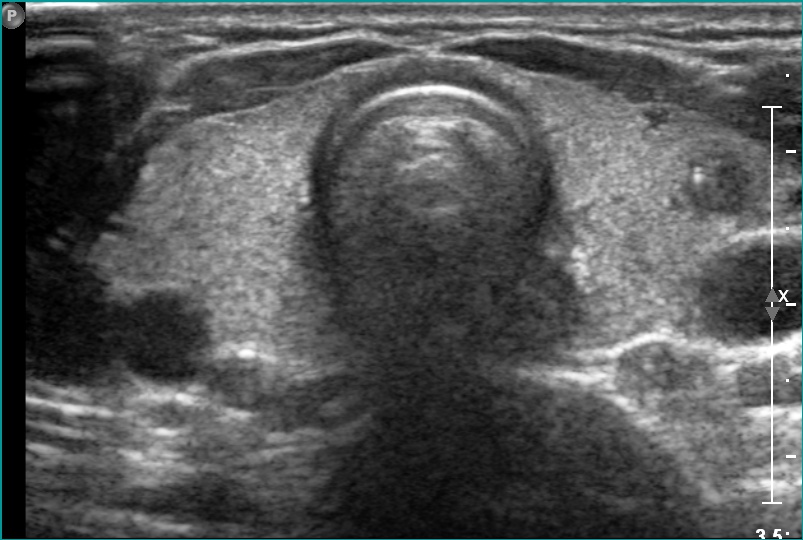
Thyroid sonography.
Image 1: B-mode, transverse.
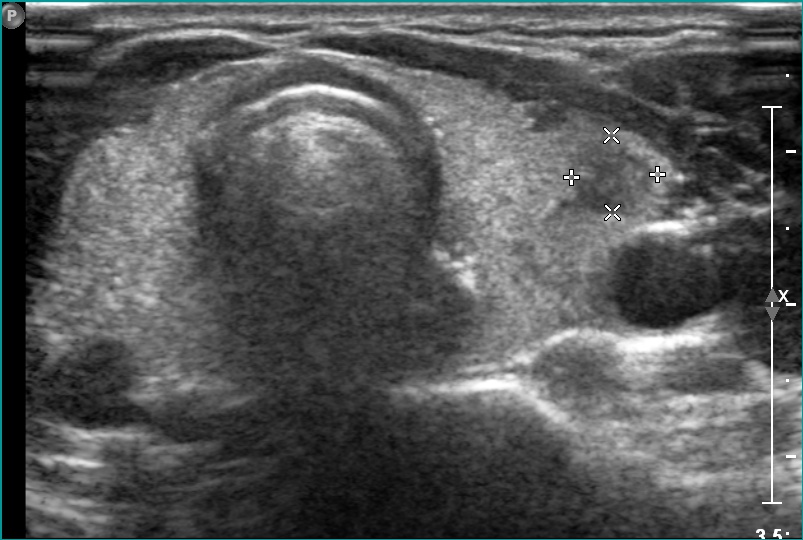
Image 2: B-mode, transverse, with calipers.
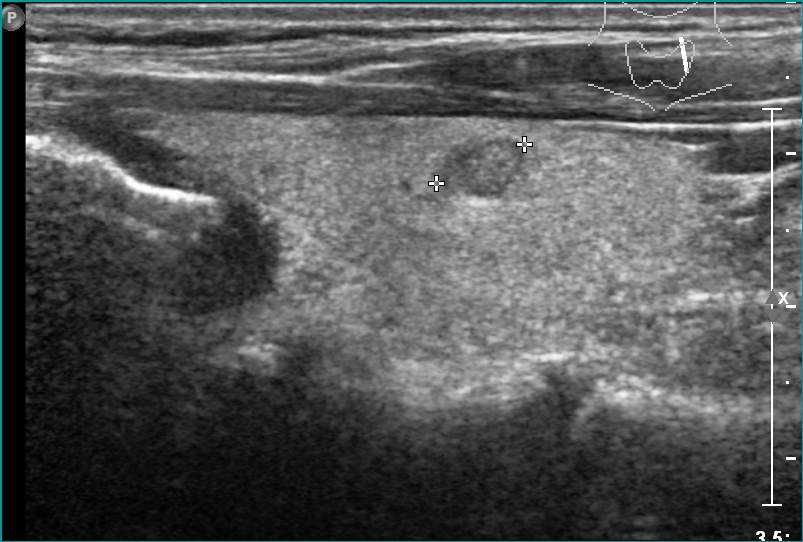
Image 3: B-mode, longitudinal, with calipers.
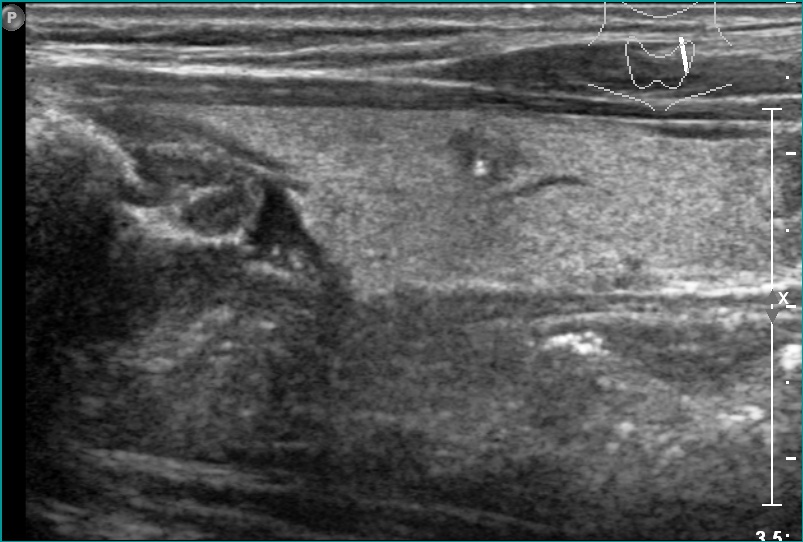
Image 4: B-mode, longitudinal.
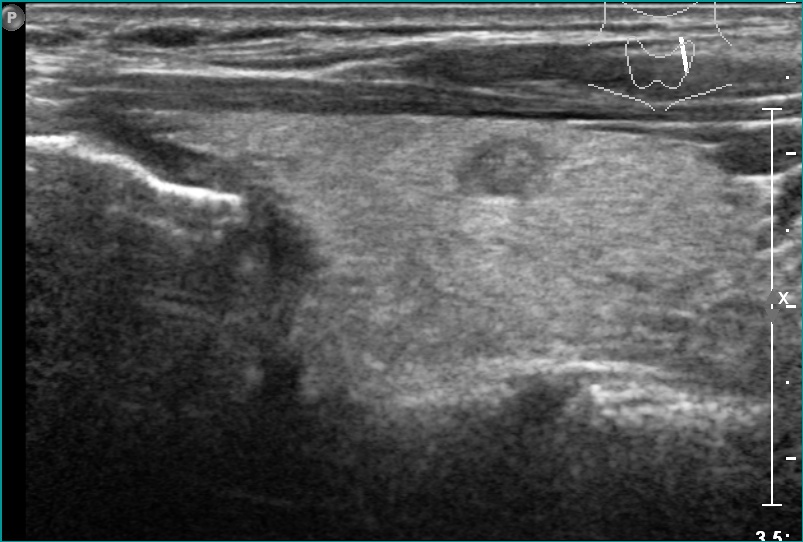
Image 5: B-mode, longitudinal.
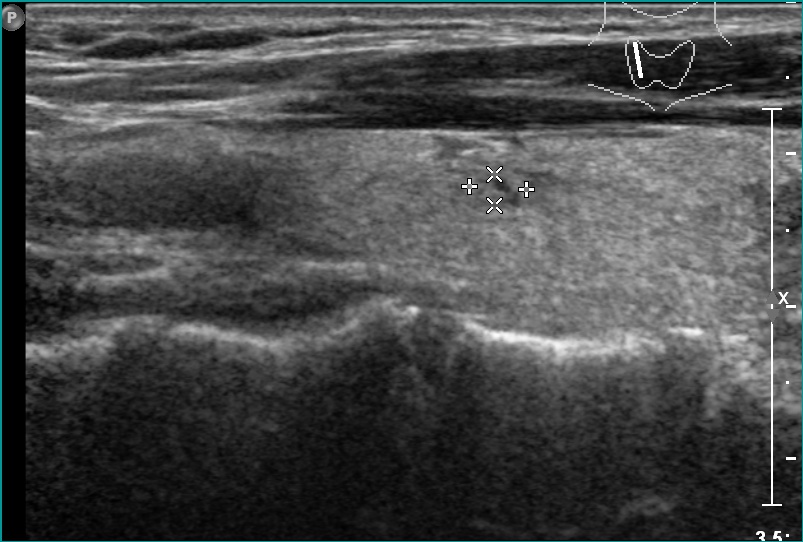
Image 6: B-mode, longitudinal, with calipers.
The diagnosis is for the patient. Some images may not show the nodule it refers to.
The thyroid tissue removed at surgery was malignant on histology.